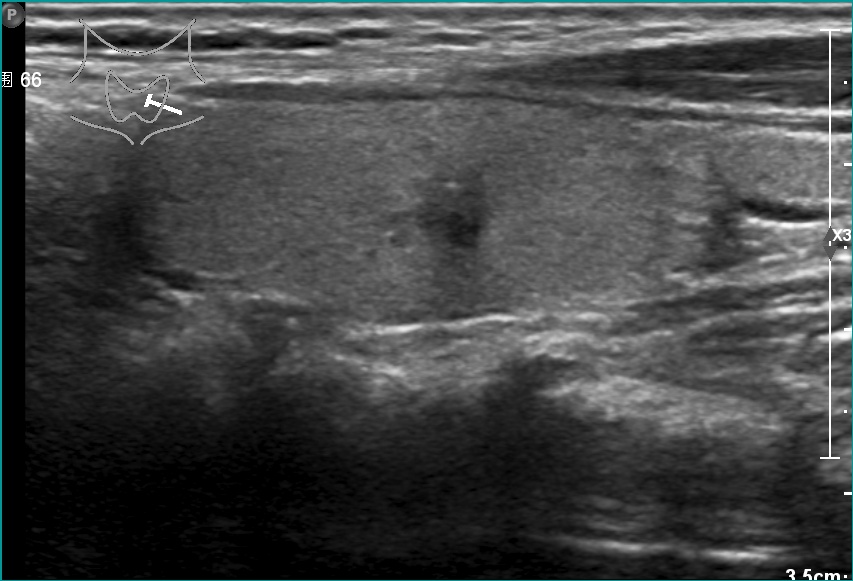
Thyroid sonography.
Image 1: B-mode.
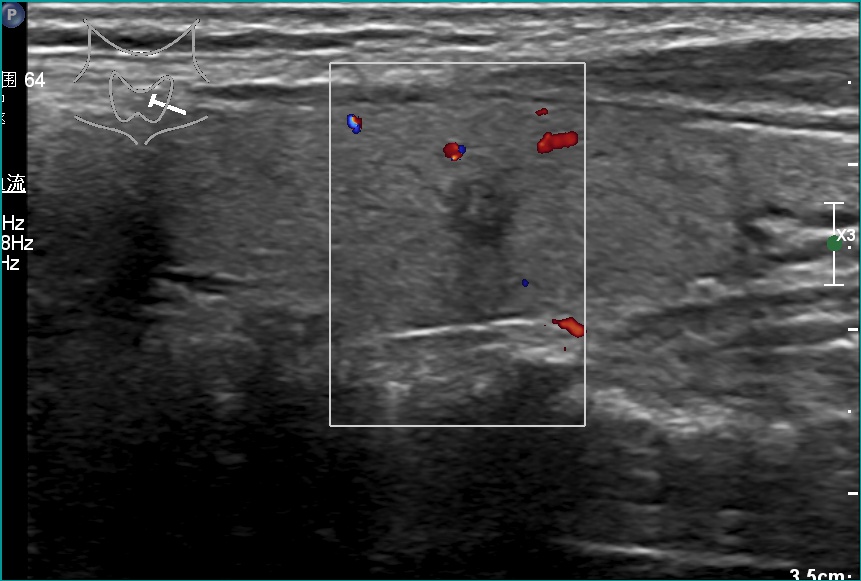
Image 2: Doppler mode.
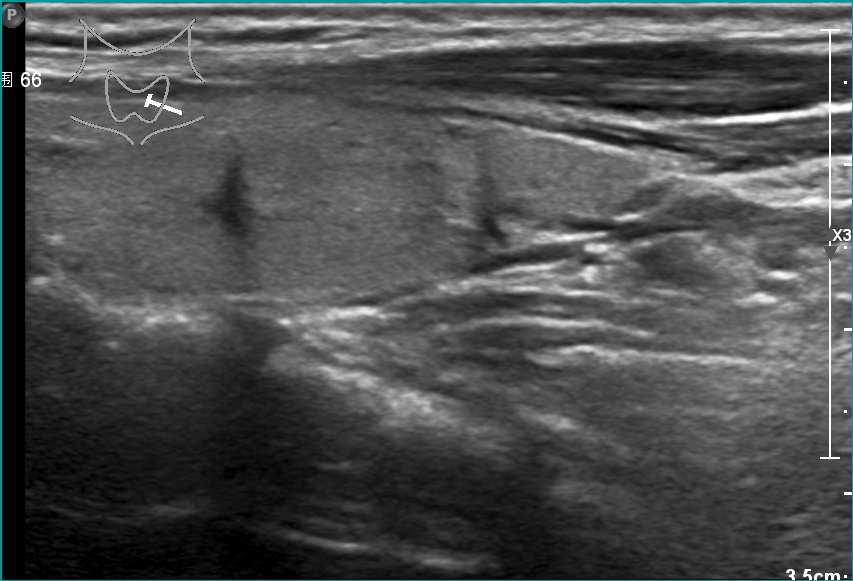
Image 3: B-mode.
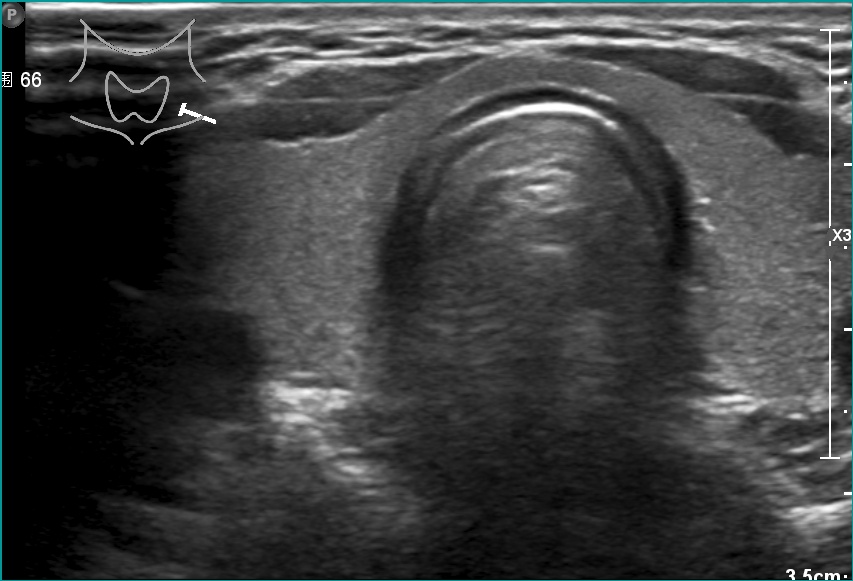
Image 4: B-mode, transverse.
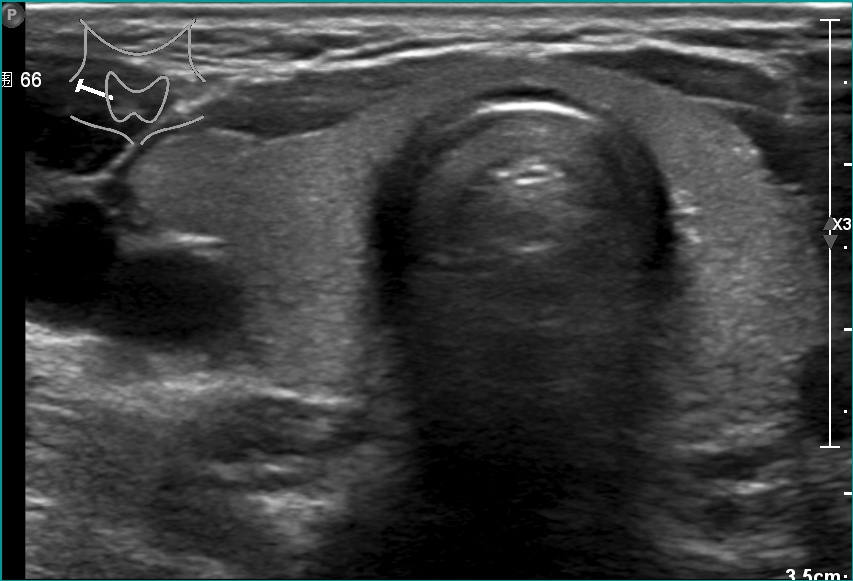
Image 5: B-mode, transverse.
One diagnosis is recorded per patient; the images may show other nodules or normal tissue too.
Final histological diagnosis after thyroidectomy: malignant.